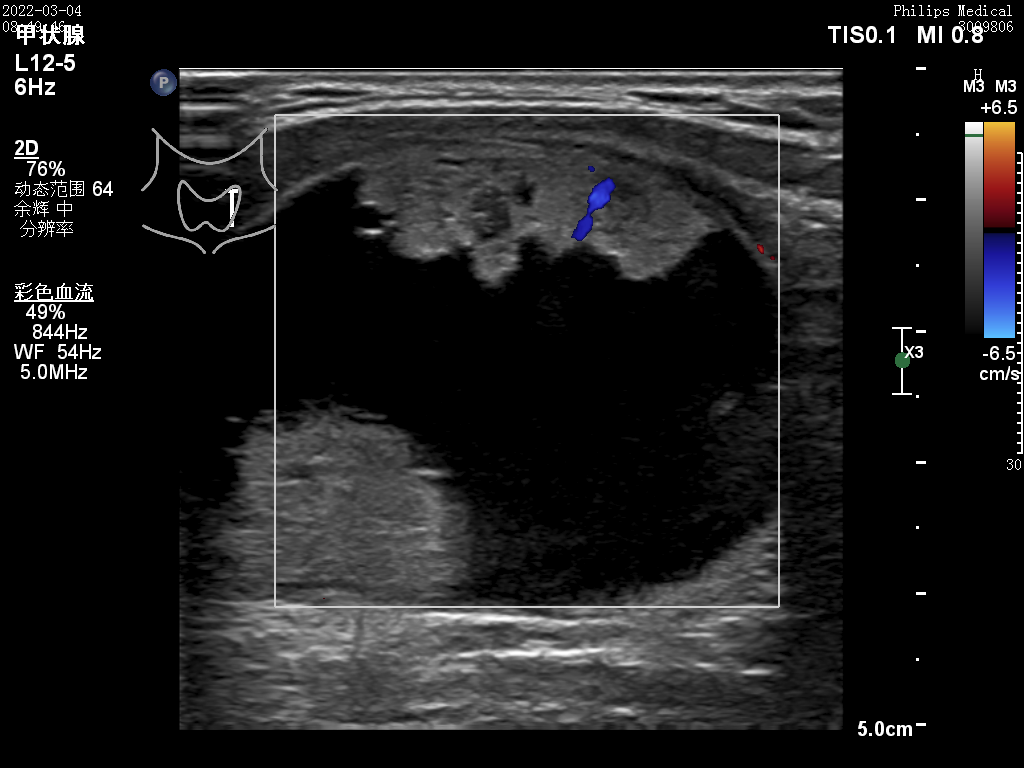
Ultrasound of the thyroid and neck.
Image 1: Colour flow Doppler, longitudinal.
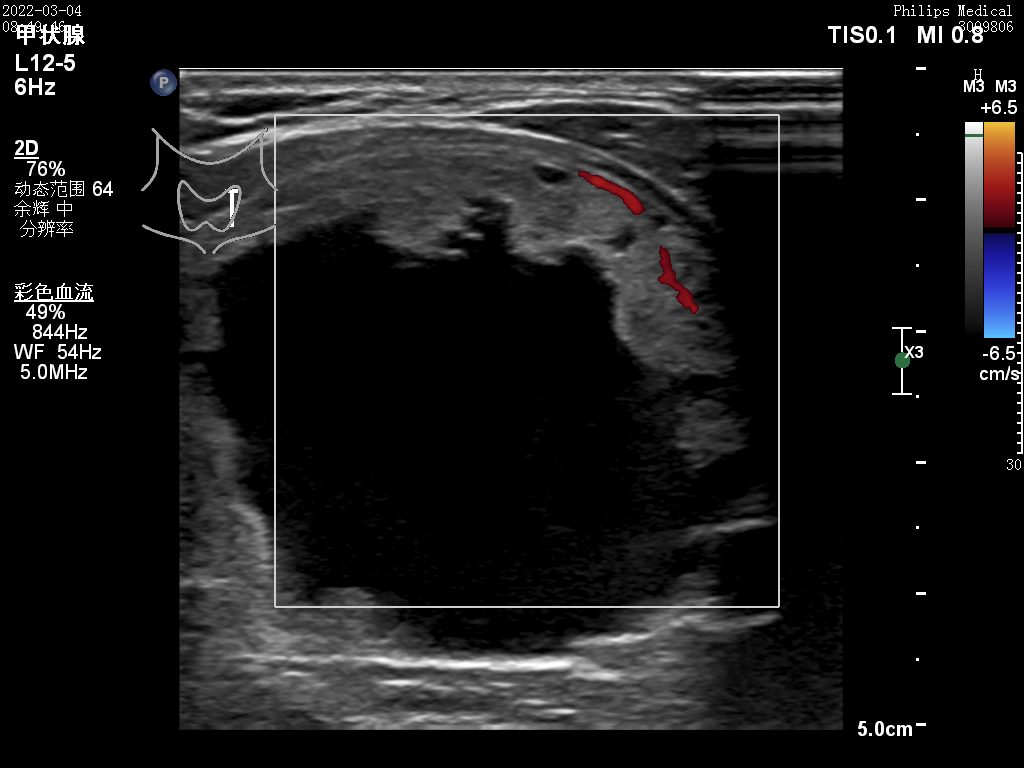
Image 2: Colour flow Doppler, longitudinal.
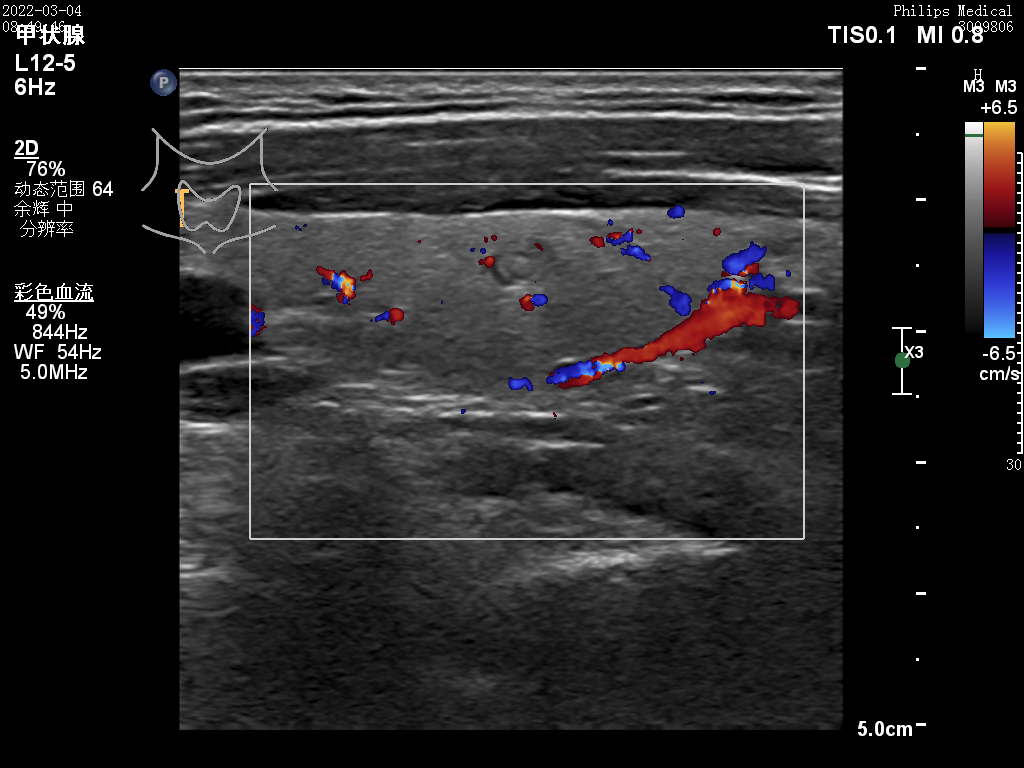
Image 3: Colour flow Doppler.
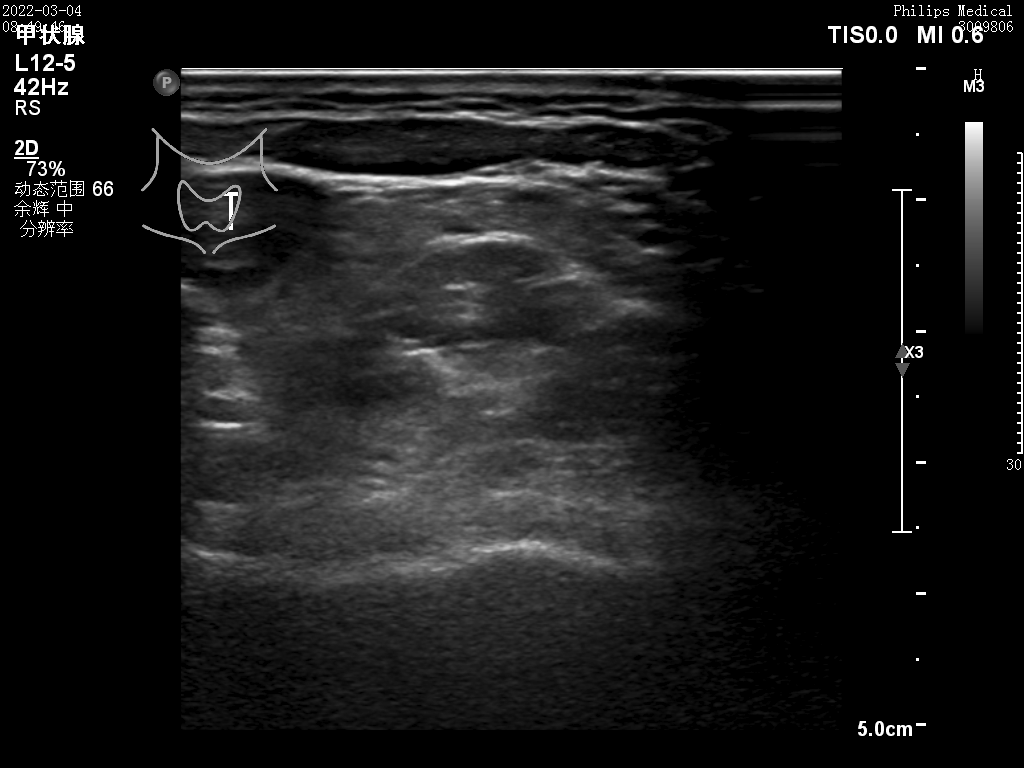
Image 4: B-mode.
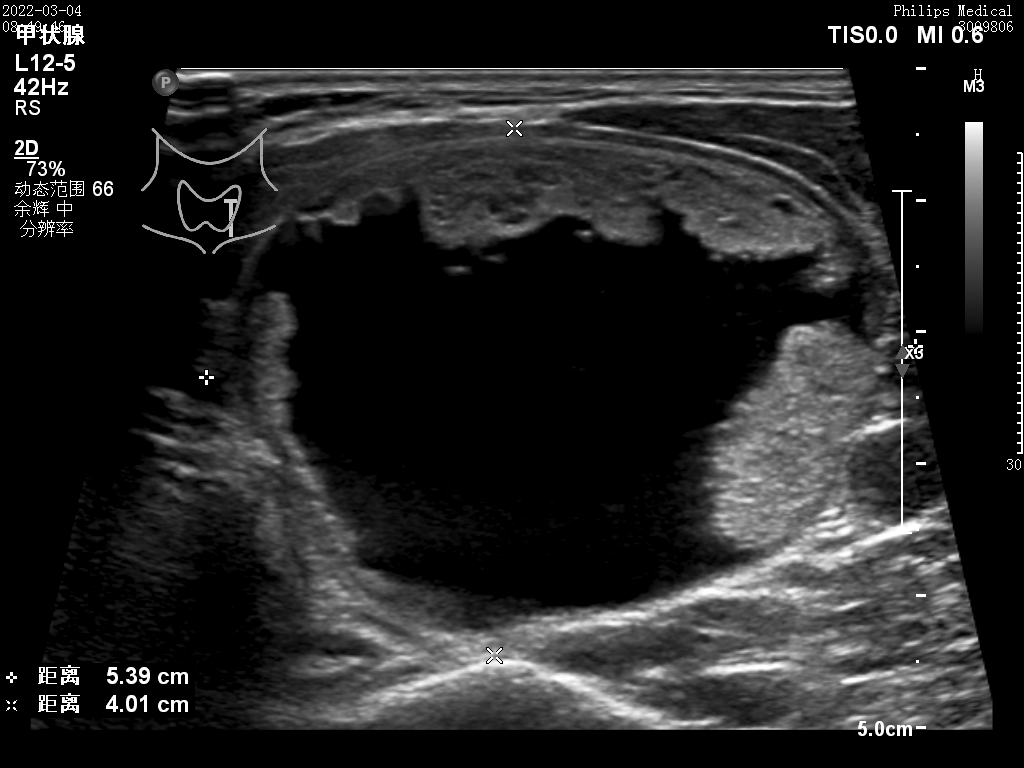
Image 5: B-mode, with calipers.
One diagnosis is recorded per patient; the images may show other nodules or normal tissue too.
Final histological diagnosis after thyroidectomy: benign.